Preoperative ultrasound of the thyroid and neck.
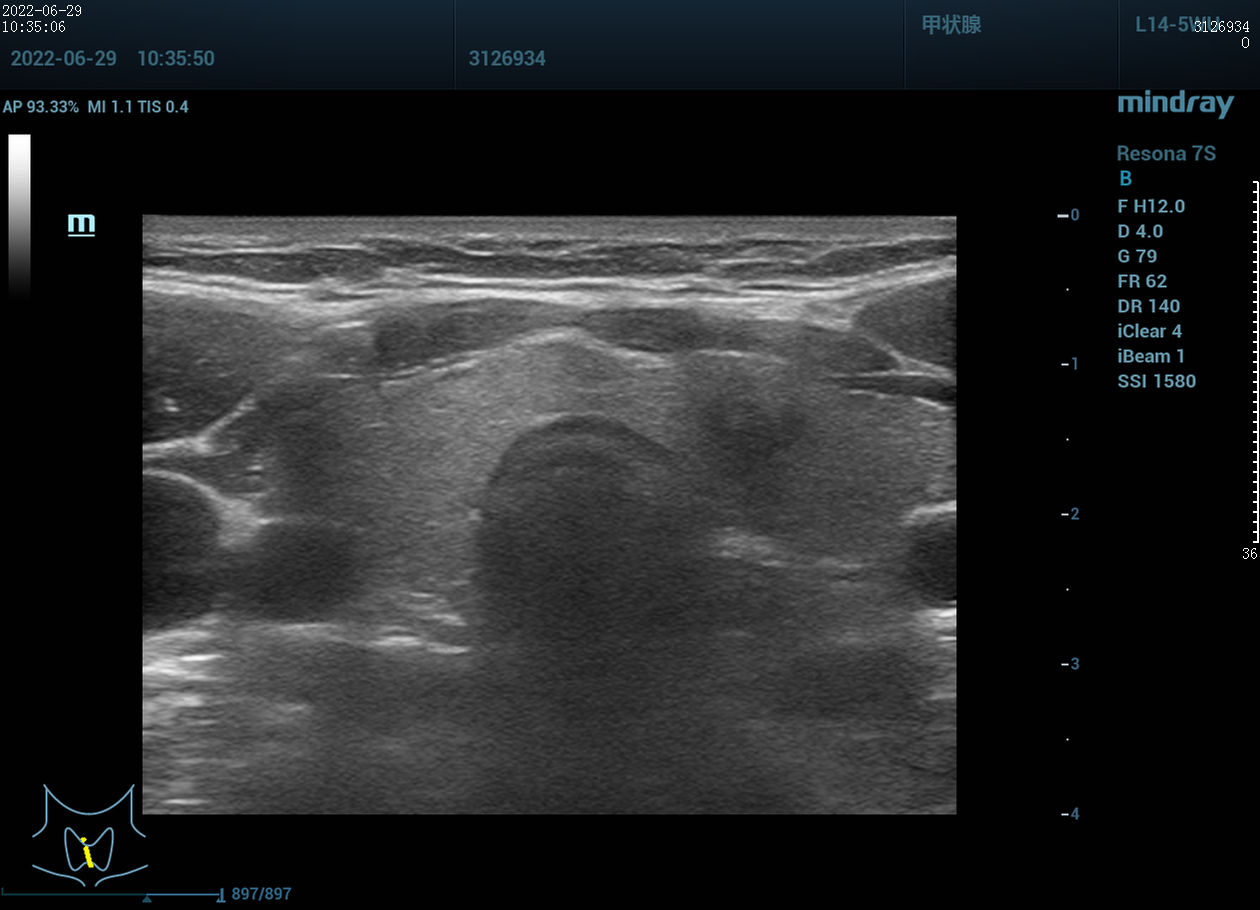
Image 1: Grey-scale.
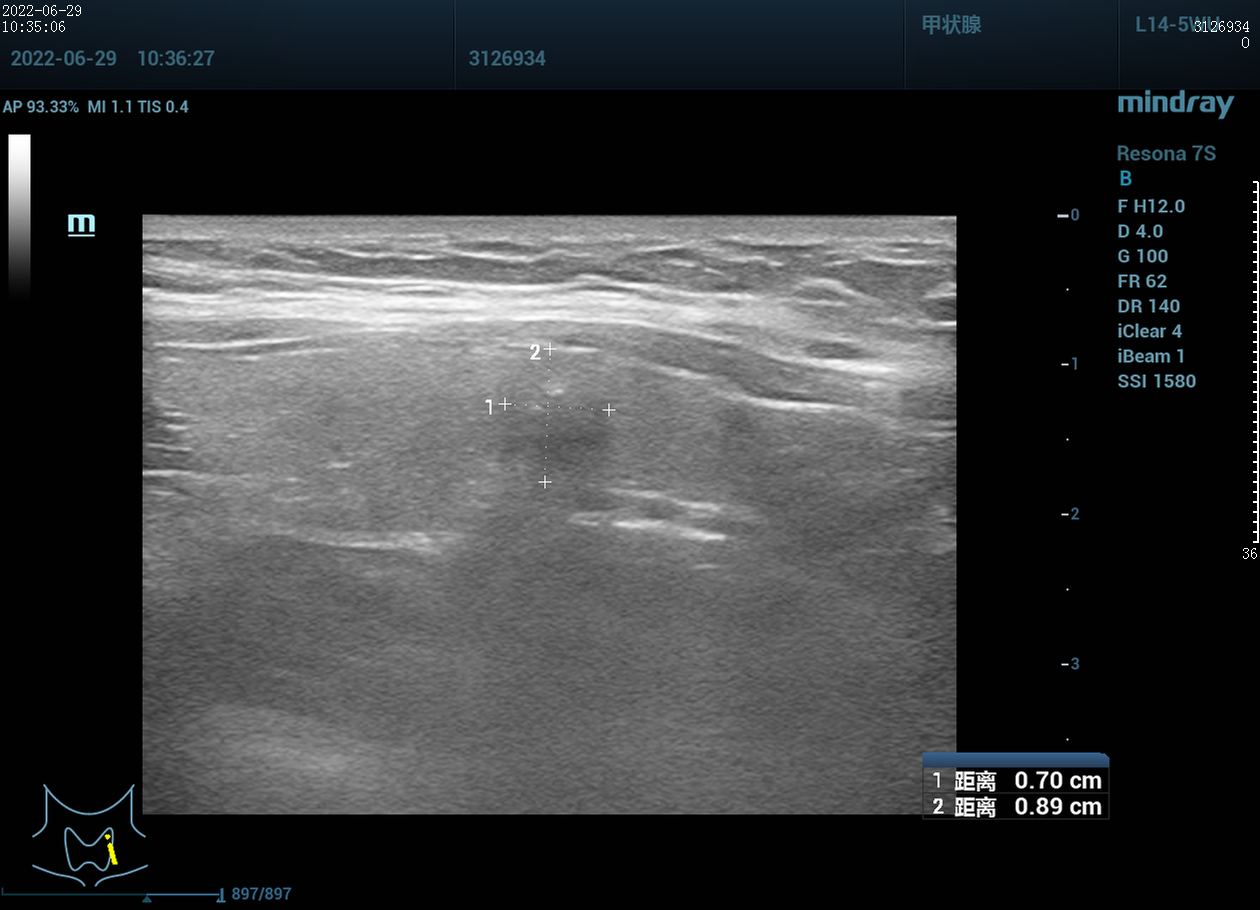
Image 2: Grey-scale, longitudinal, calipers placed.
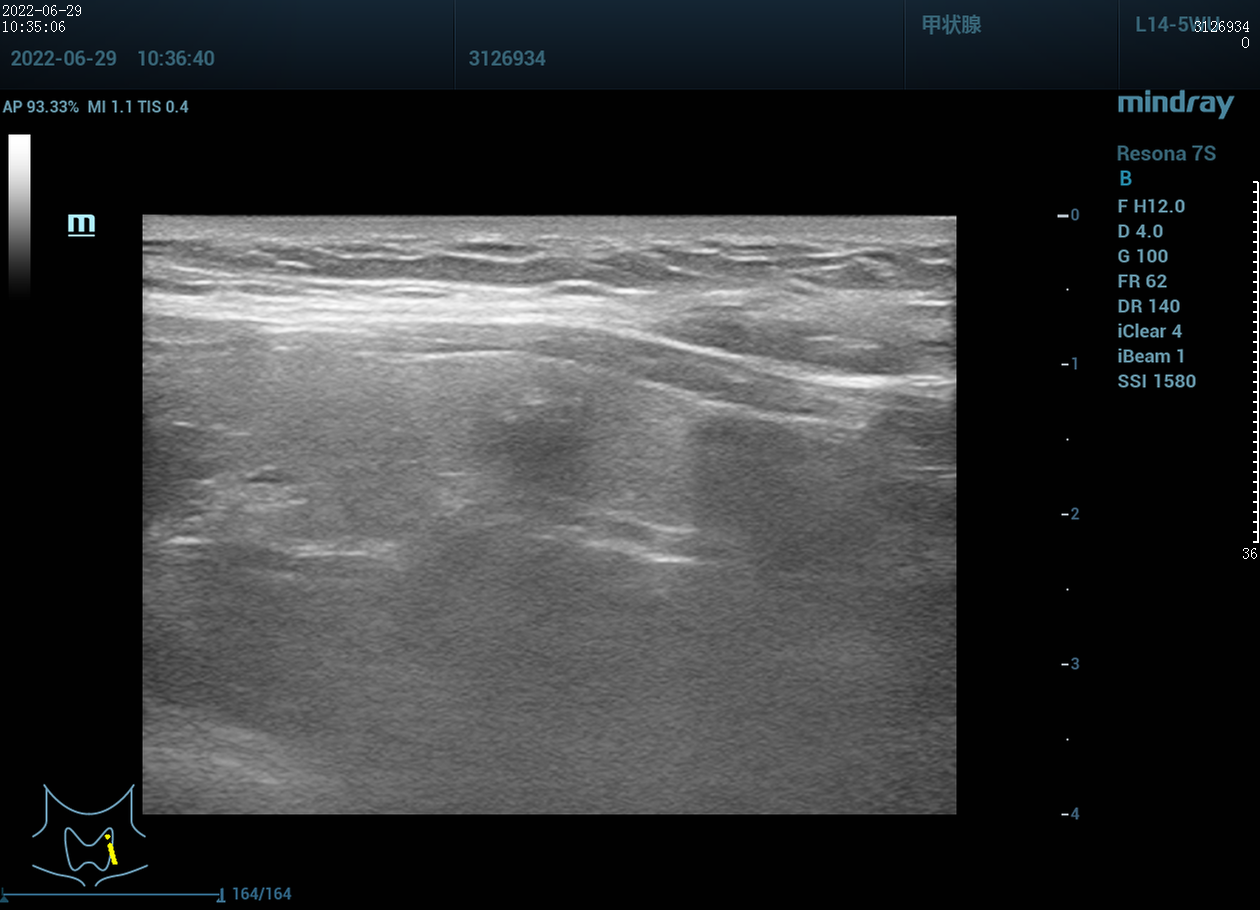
Image 3: Grey-scale, longitudinal.
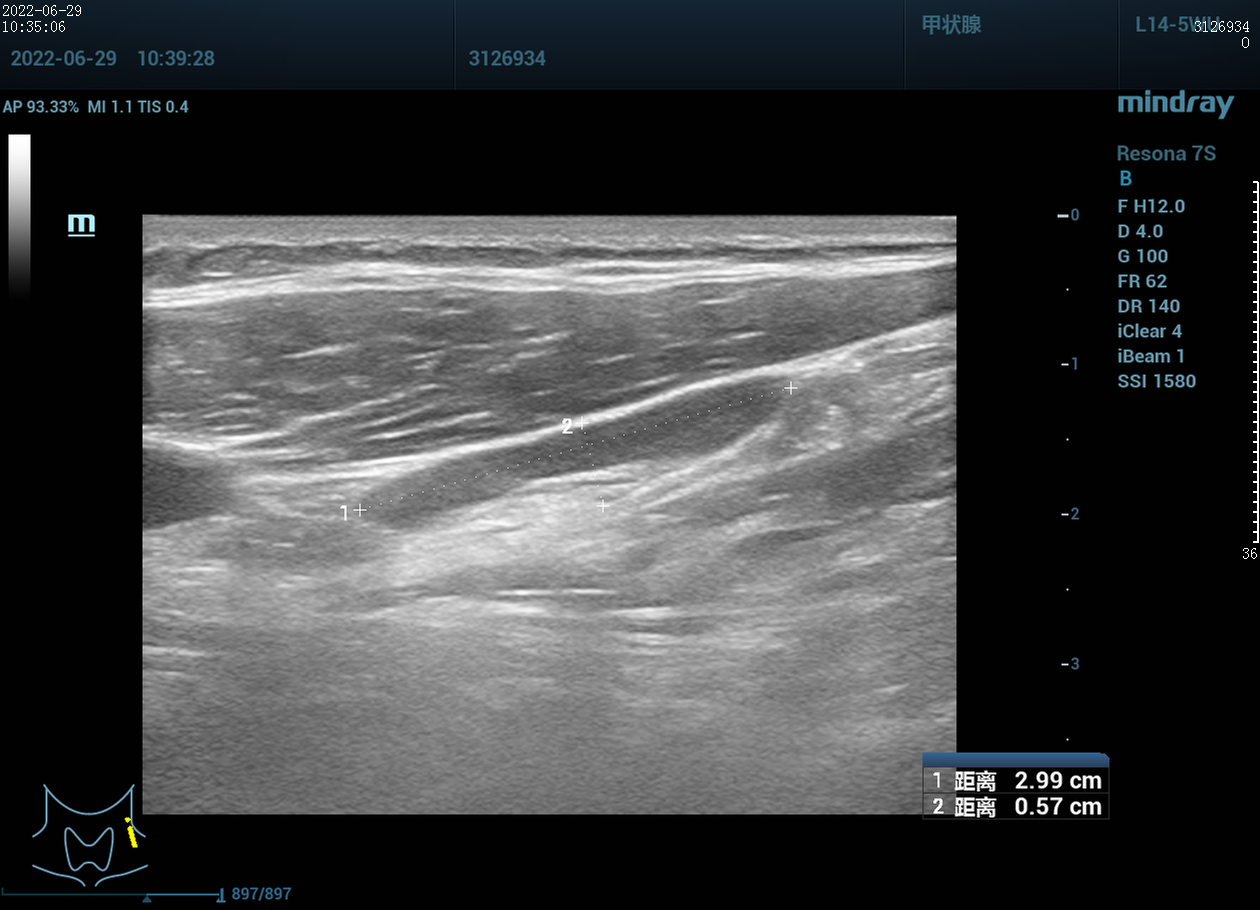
Image 4: Grey-scale, calipers placed.
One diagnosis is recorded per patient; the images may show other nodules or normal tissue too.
Postoperative pathology: malignant.